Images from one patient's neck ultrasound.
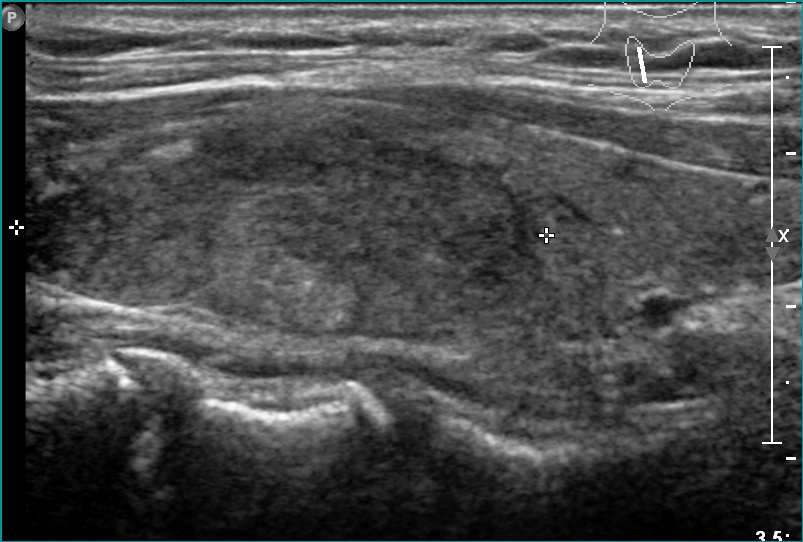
Image 1: B-mode, longitudinal, calipers placed.
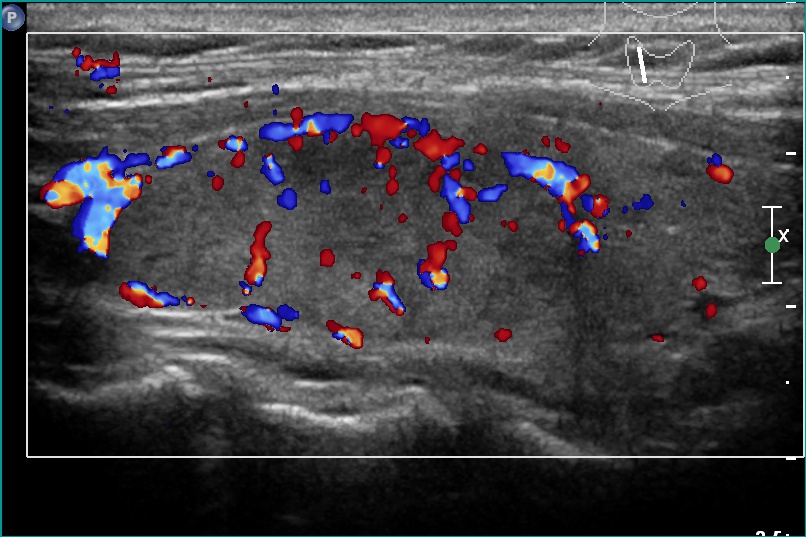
Image 2: Colour flow Doppler, longitudinal.
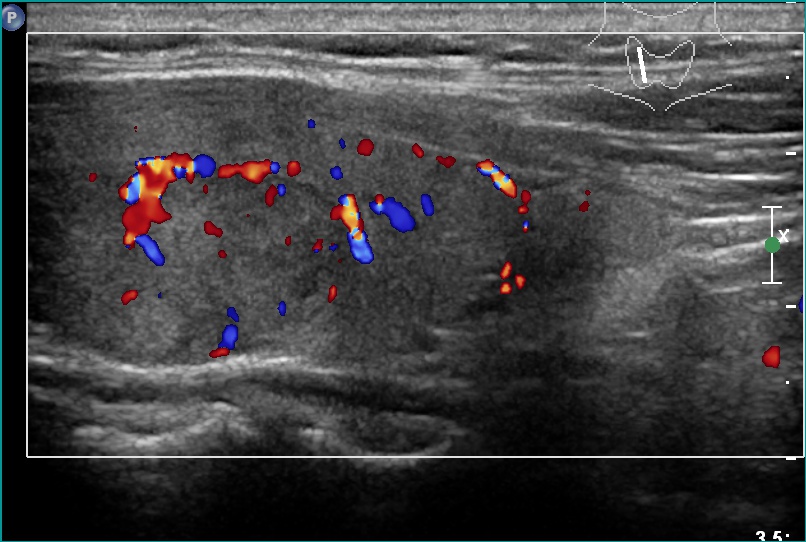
Image 3: Colour flow Doppler, longitudinal.
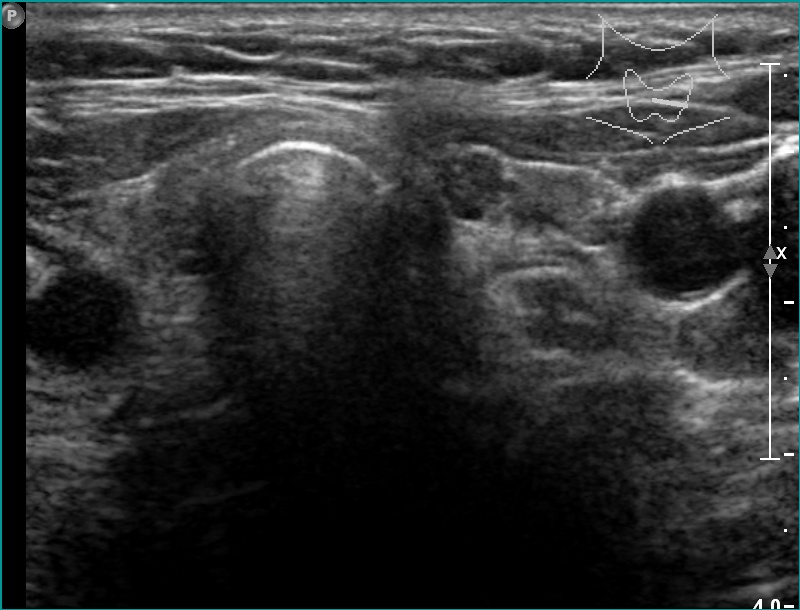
Image 4: B-mode, transverse.
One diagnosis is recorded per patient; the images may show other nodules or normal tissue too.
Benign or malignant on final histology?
Surgical histology: malignant.